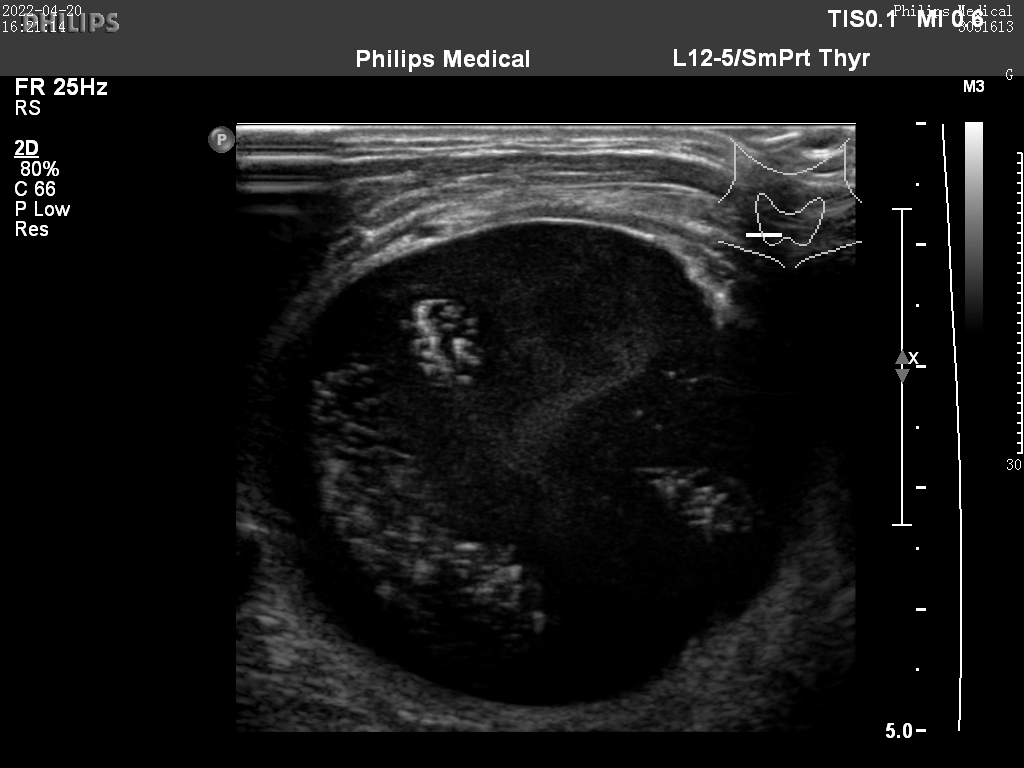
Neck ultrasound for thyroid disease.
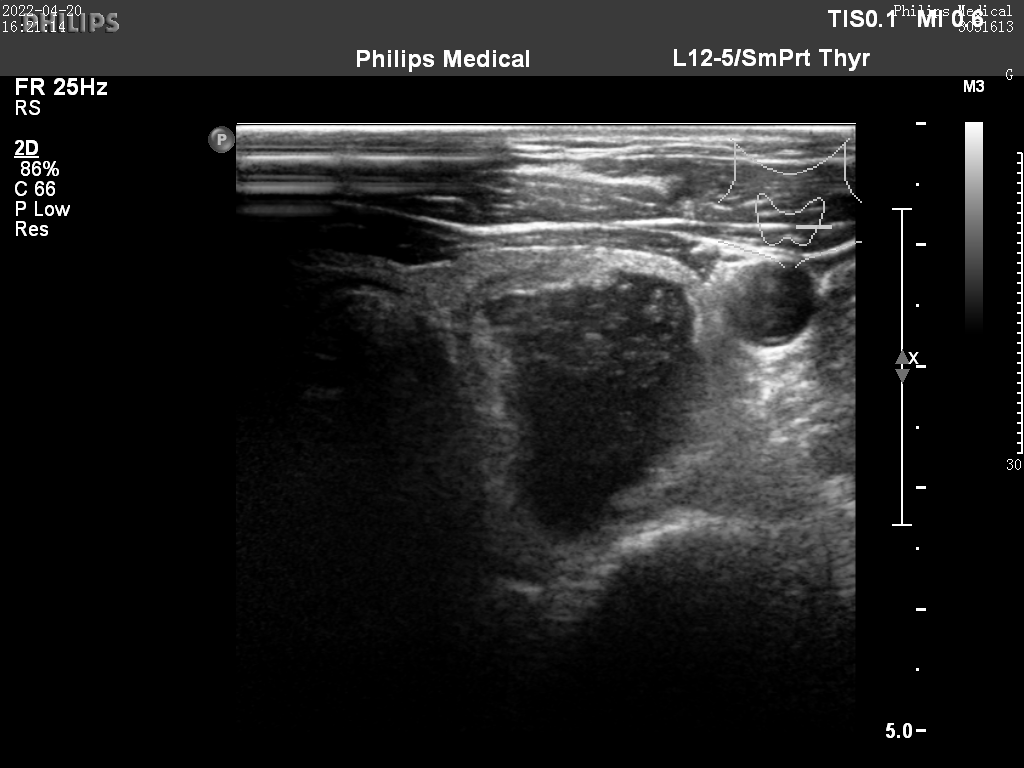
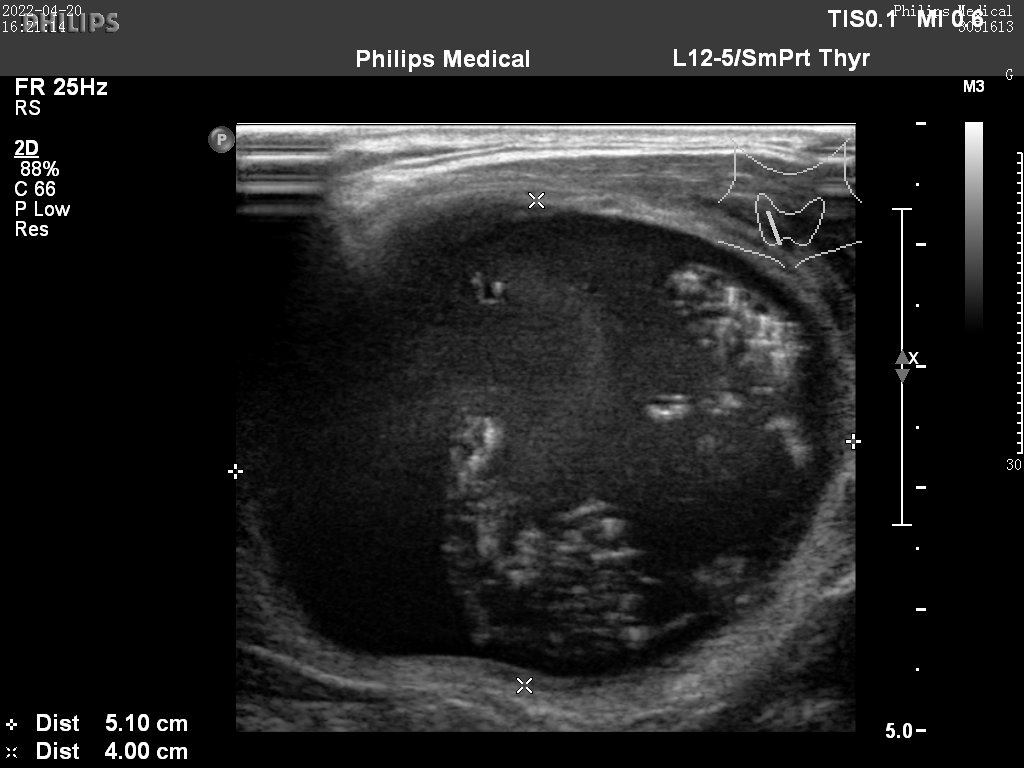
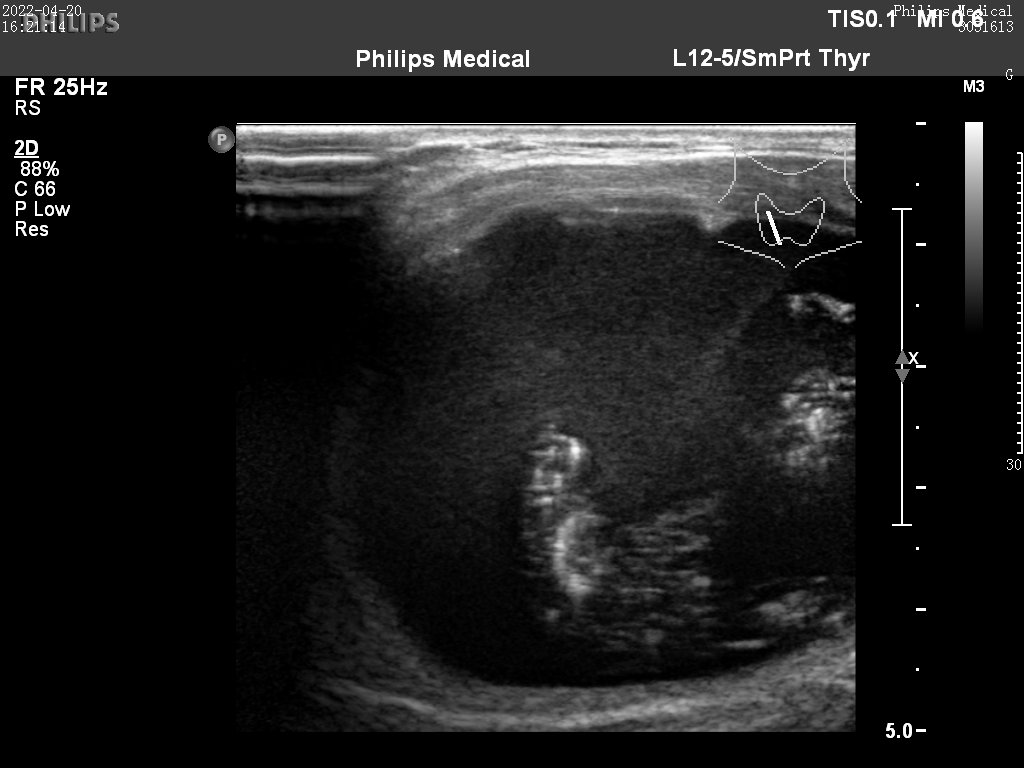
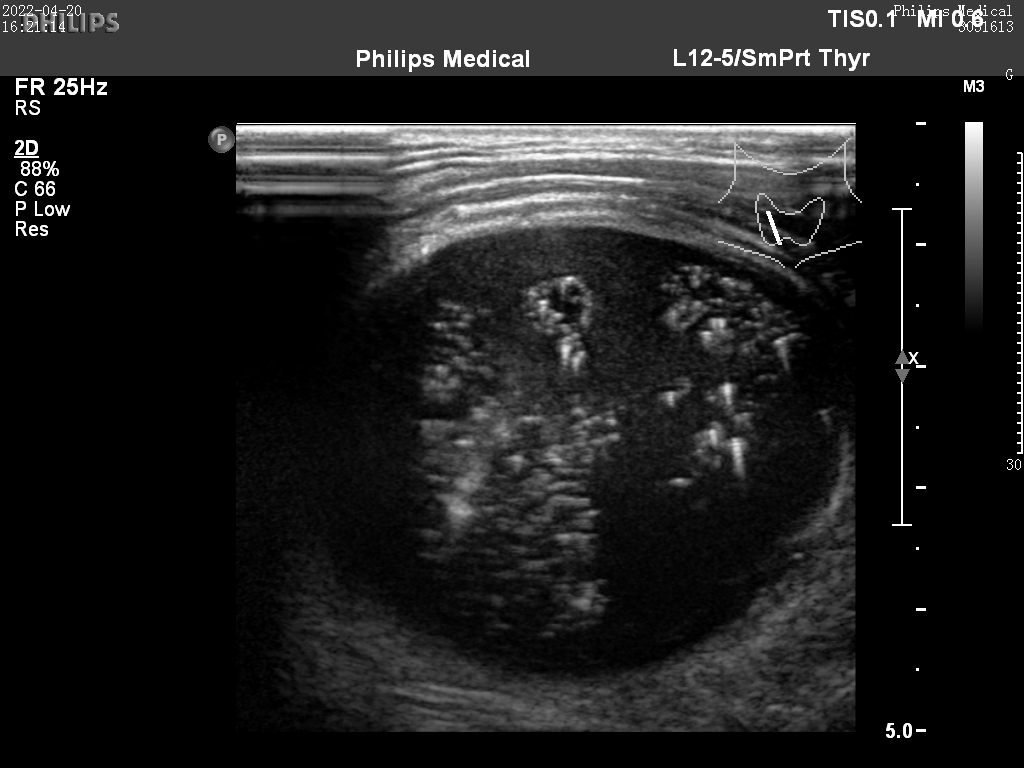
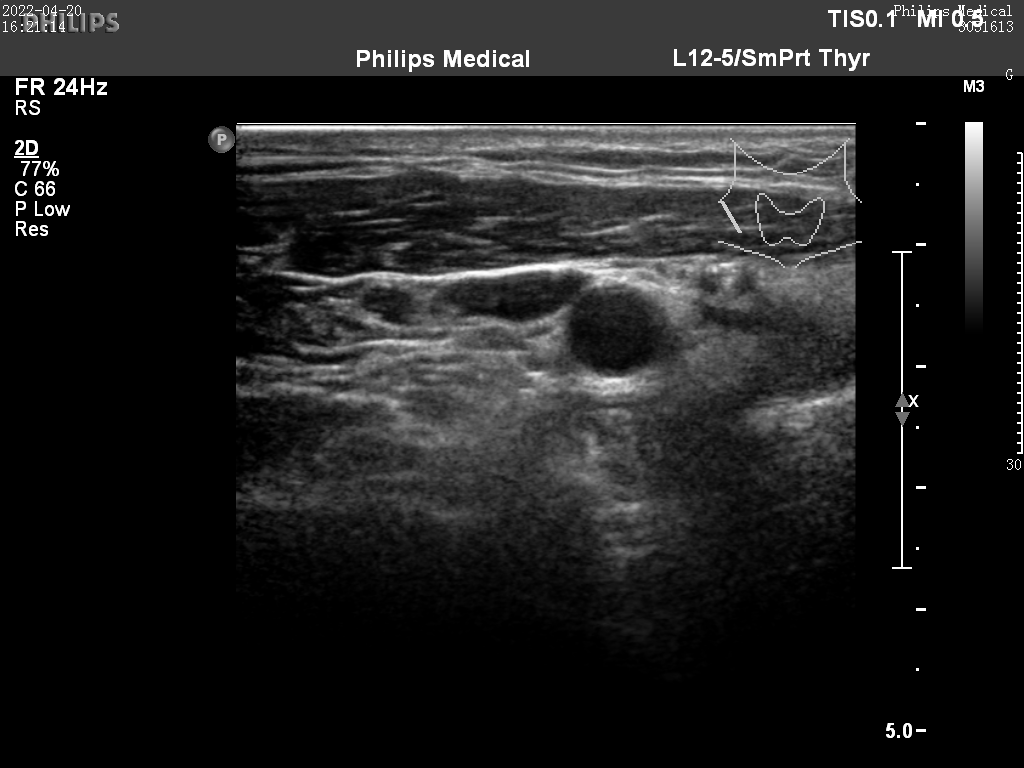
B-mode: all images. Transverse: images 1 and 2. Longitudinal: image 4. Calipers are placed on image 3.
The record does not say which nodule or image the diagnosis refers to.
Postoperative pathology: benign.